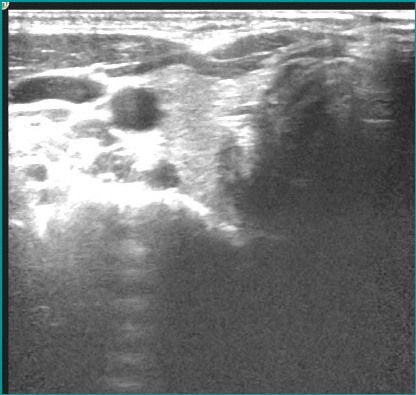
Neck ultrasound for thyroid disease.
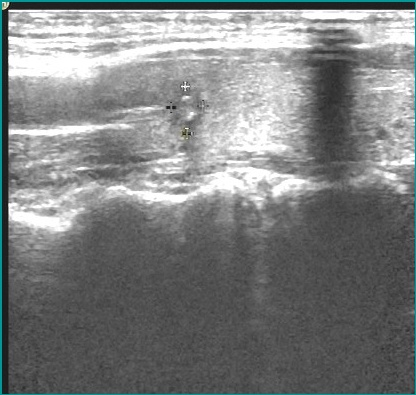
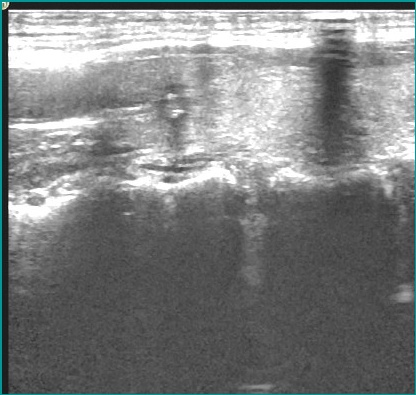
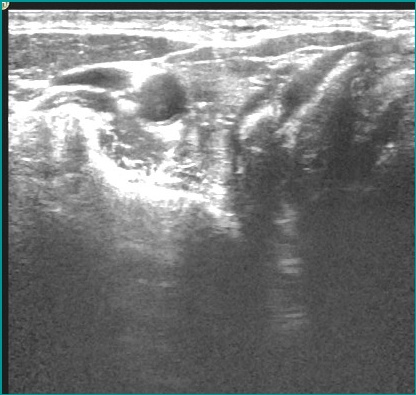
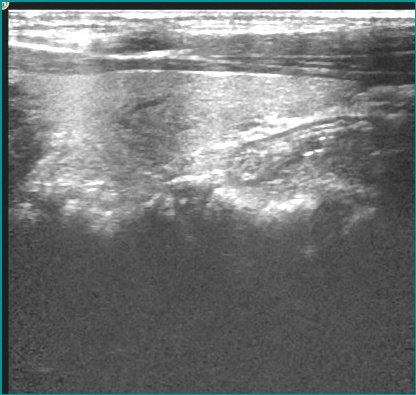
B-mode: all images. Transverse: images 1 and 4. Longitudinal: images 3 and 5. Calipers are placed on image 2.
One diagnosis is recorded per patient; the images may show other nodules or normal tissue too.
The thyroid tissue removed at surgery was malignant on histology.